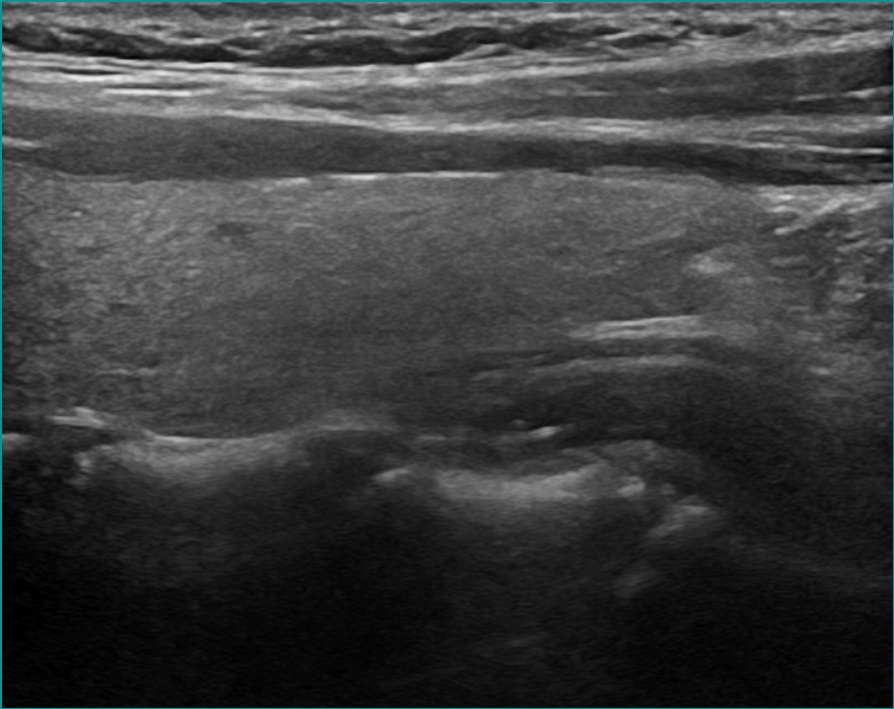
Ultrasound of the thyroid gland.
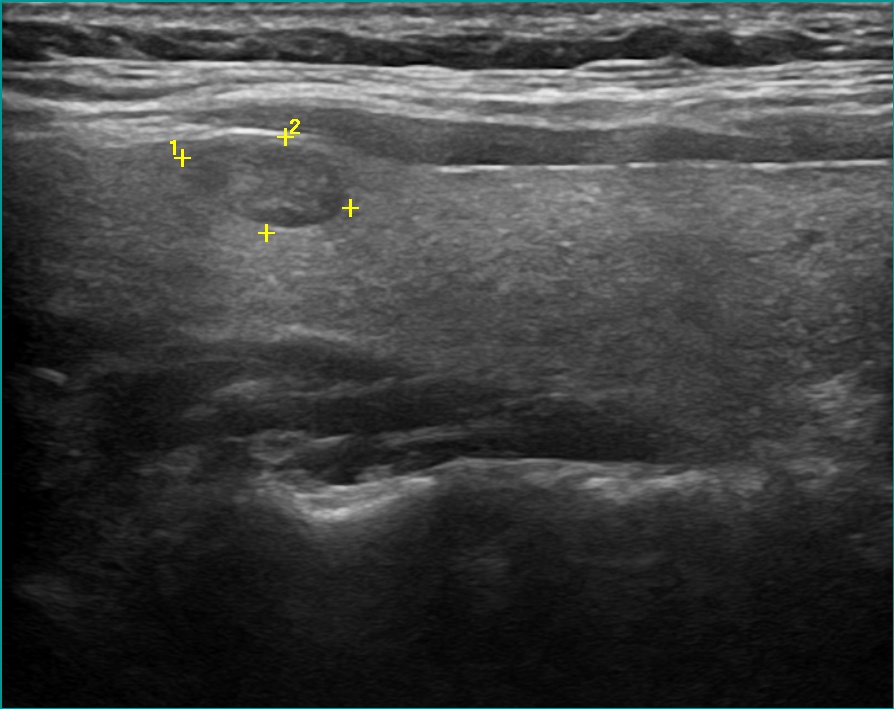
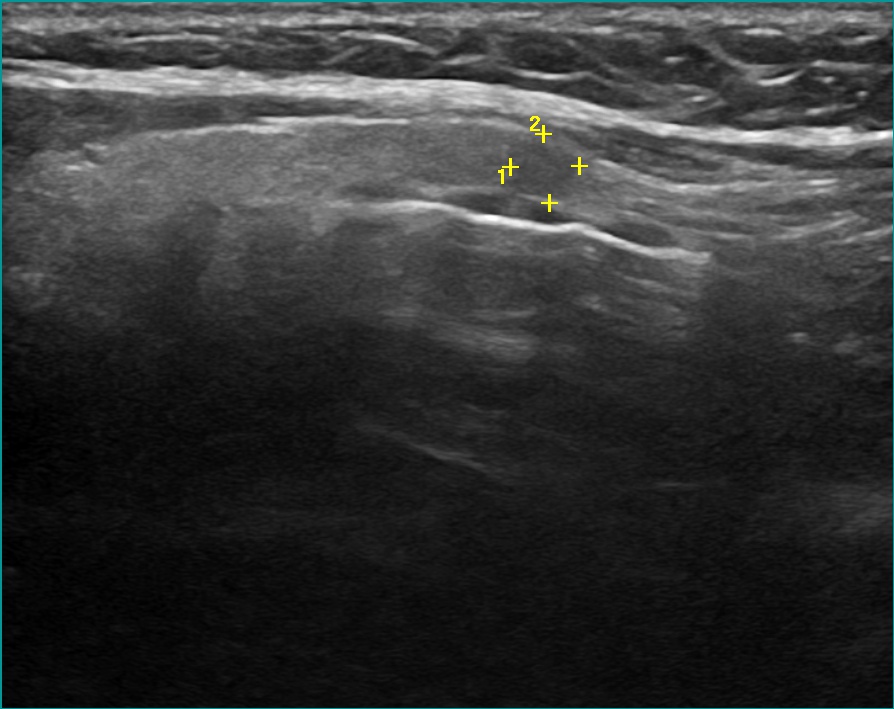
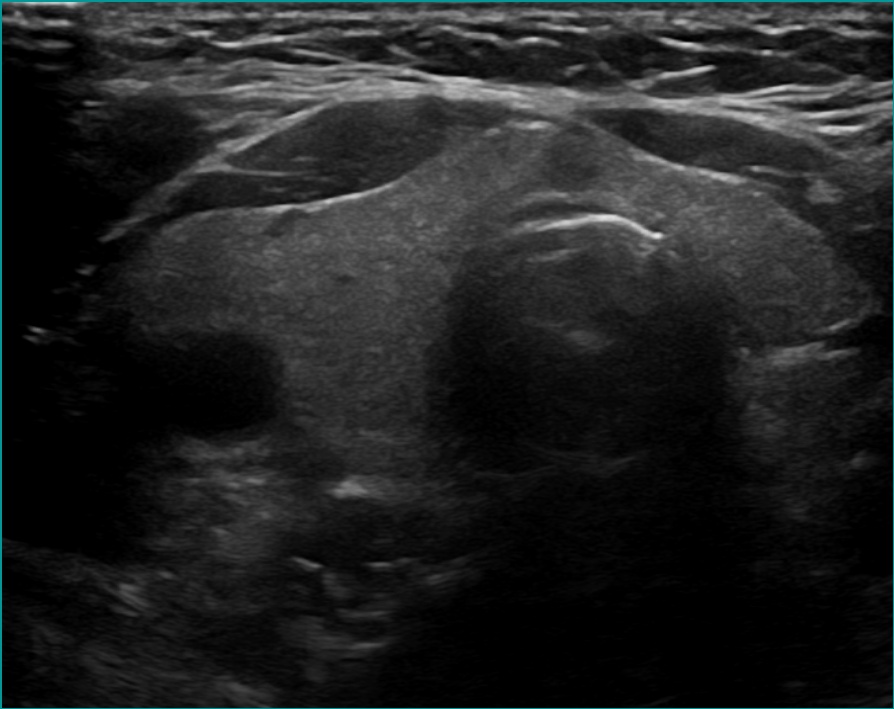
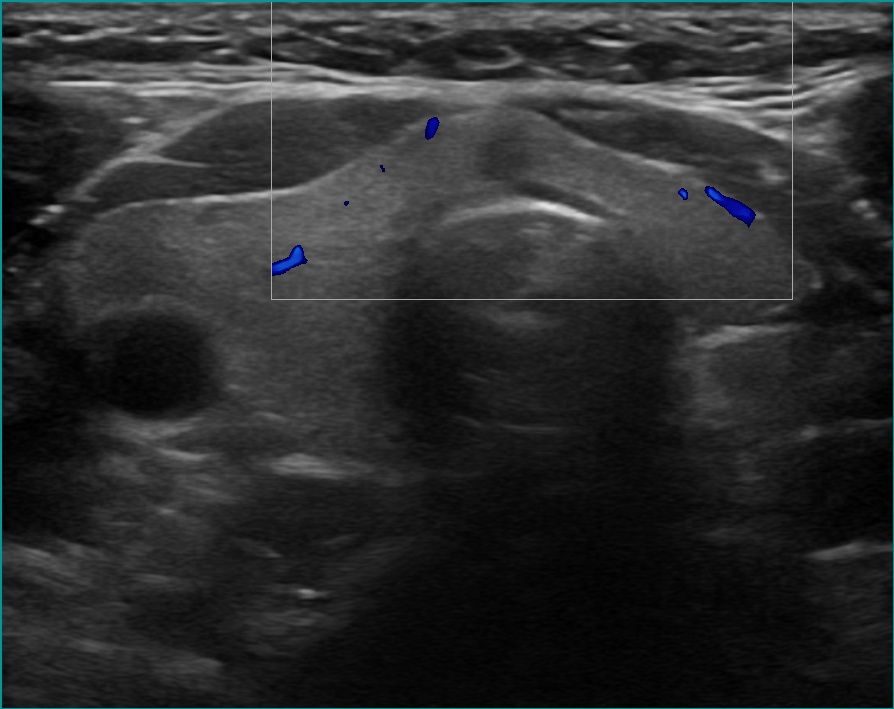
B-mode: images 1, 2, 3 and 4. Doppler mode: image 5. Transverse: images 4 and 5. Longitudinal: images 1 and 2. Calipers on images 2 and 3.
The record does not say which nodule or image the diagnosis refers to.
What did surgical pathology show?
Malignant.